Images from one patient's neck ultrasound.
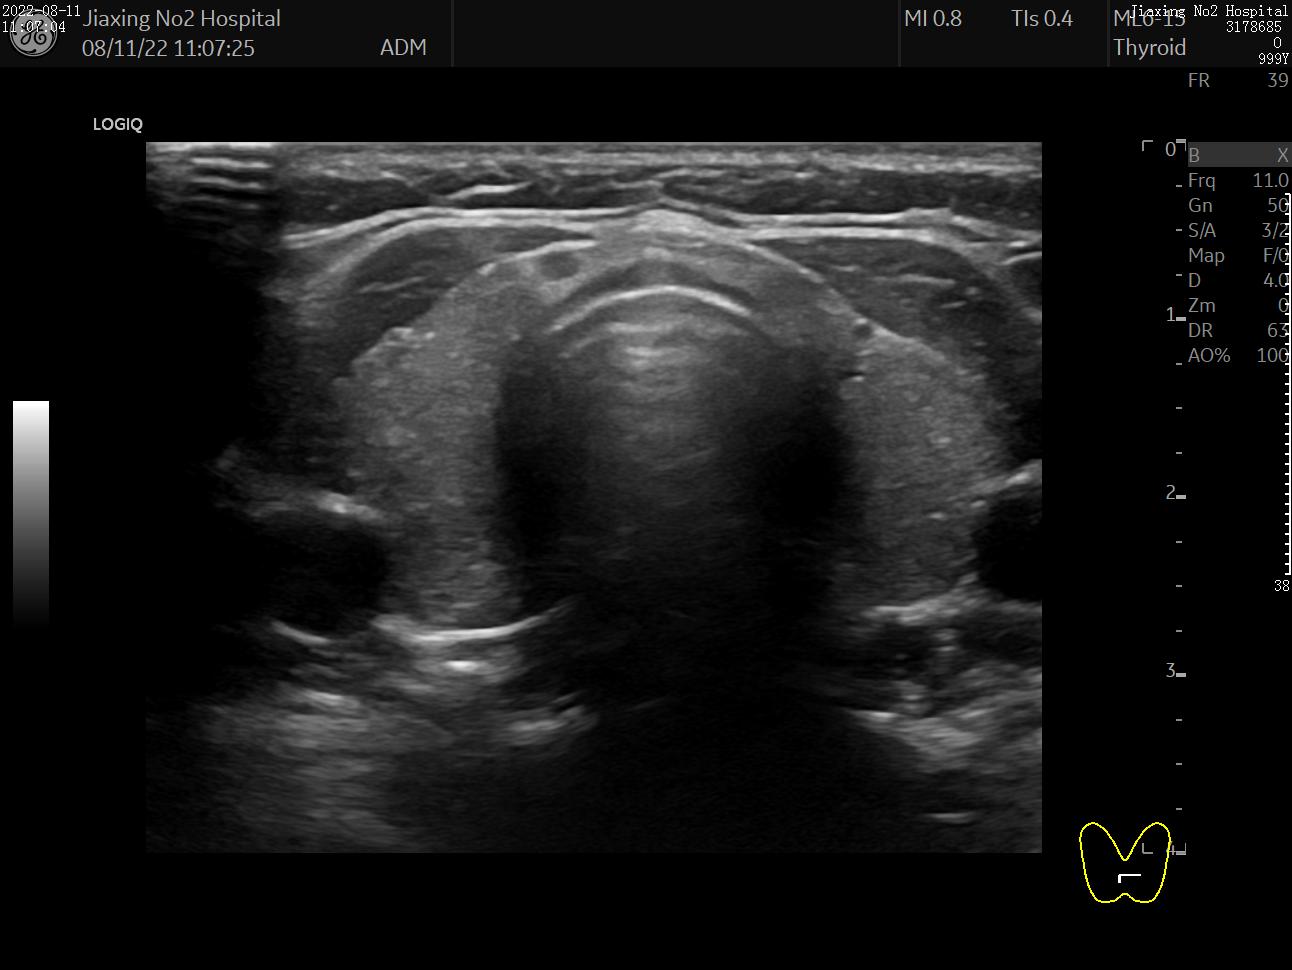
Image 1: B-mode, transverse.
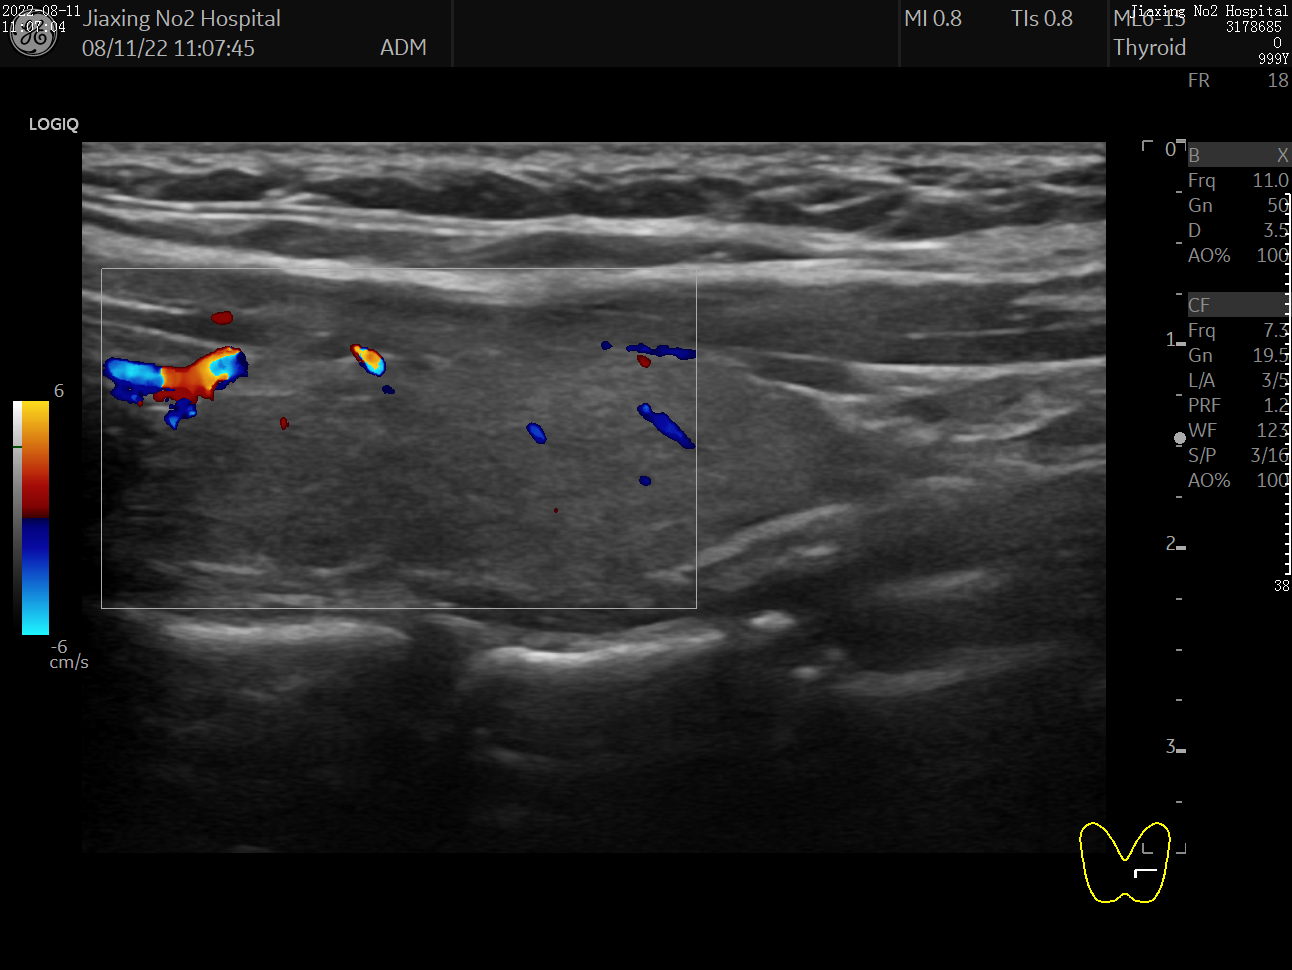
Image 2: Colour Doppler, longitudinal.
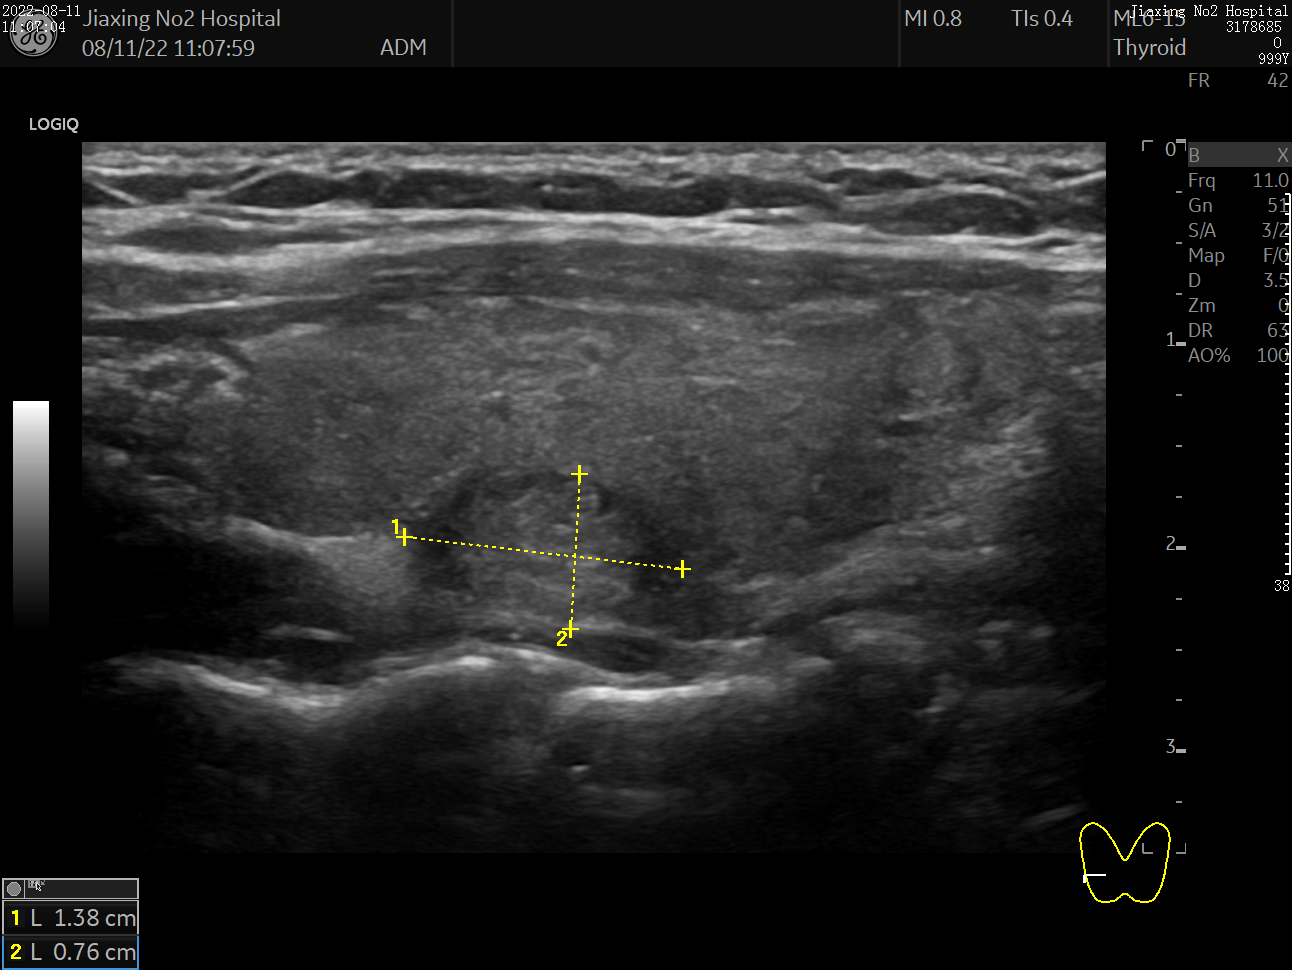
Image 3: B-mode, calipers placed.
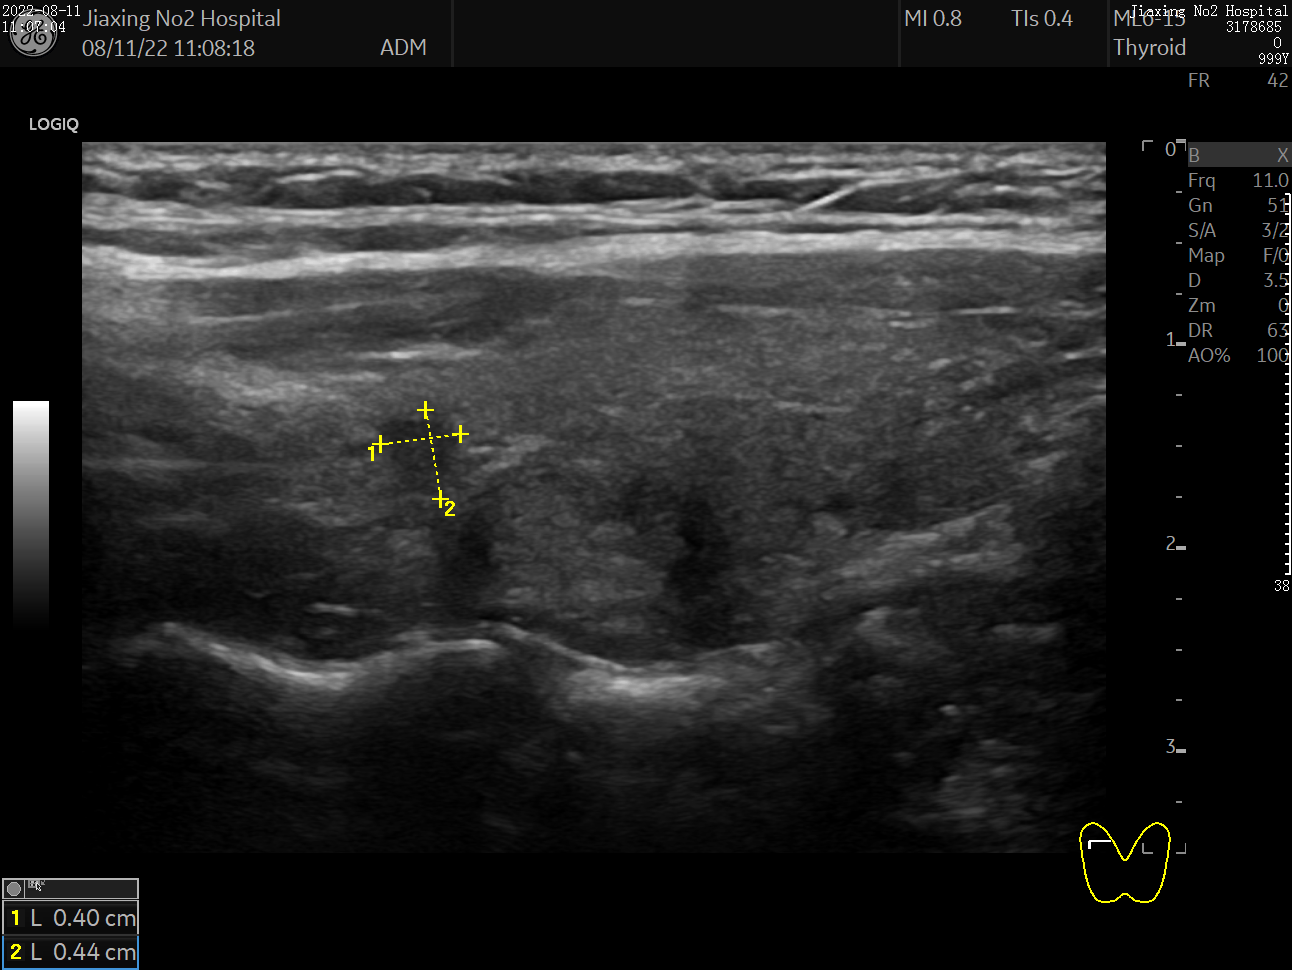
Image 4: B-mode, longitudinal, calipers placed.
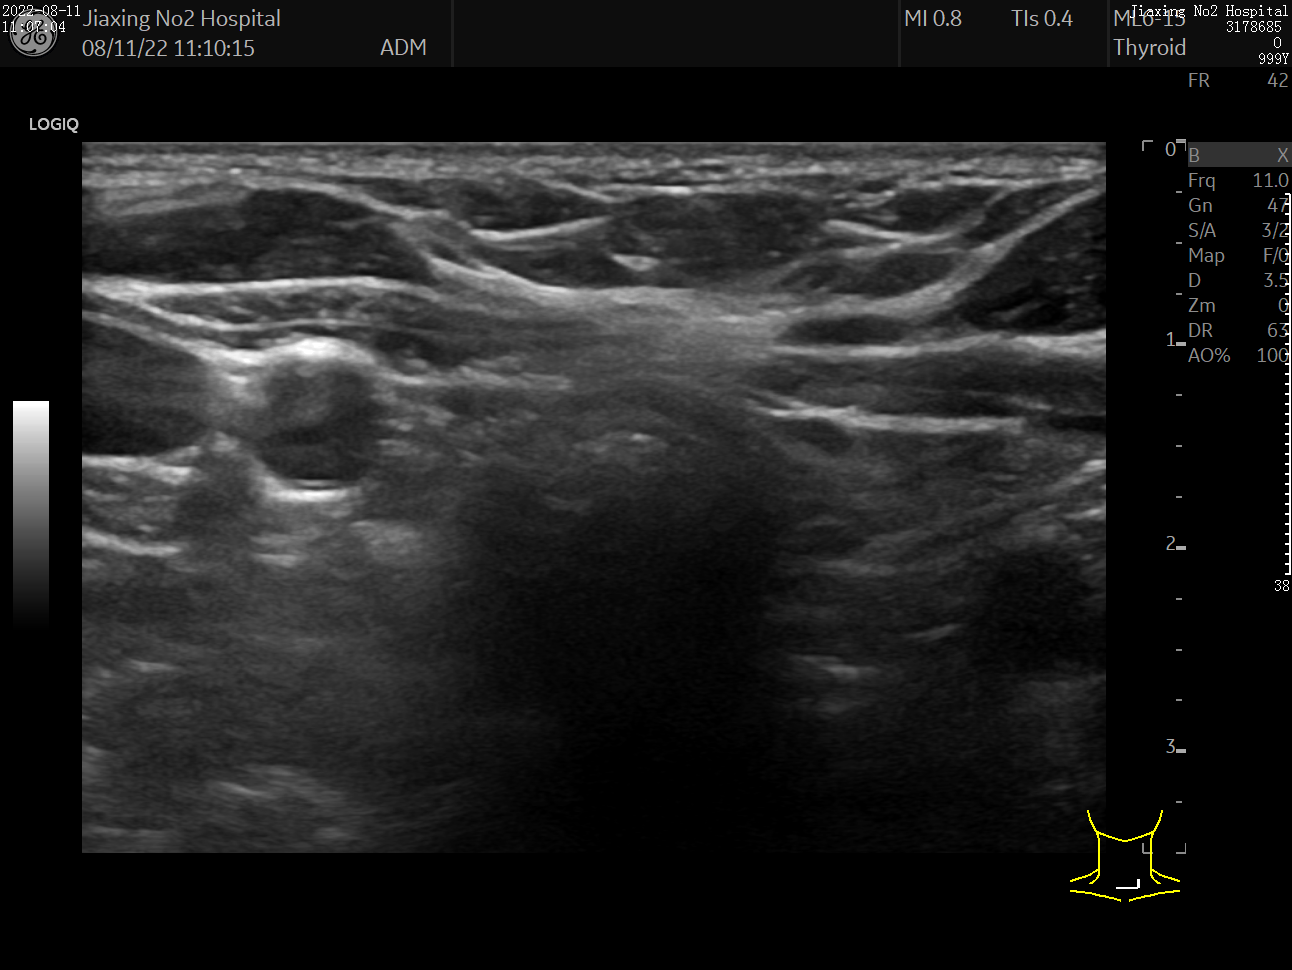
Image 5: B-mode.
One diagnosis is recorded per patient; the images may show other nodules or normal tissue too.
Final histological diagnosis after thyroidectomy: malignant.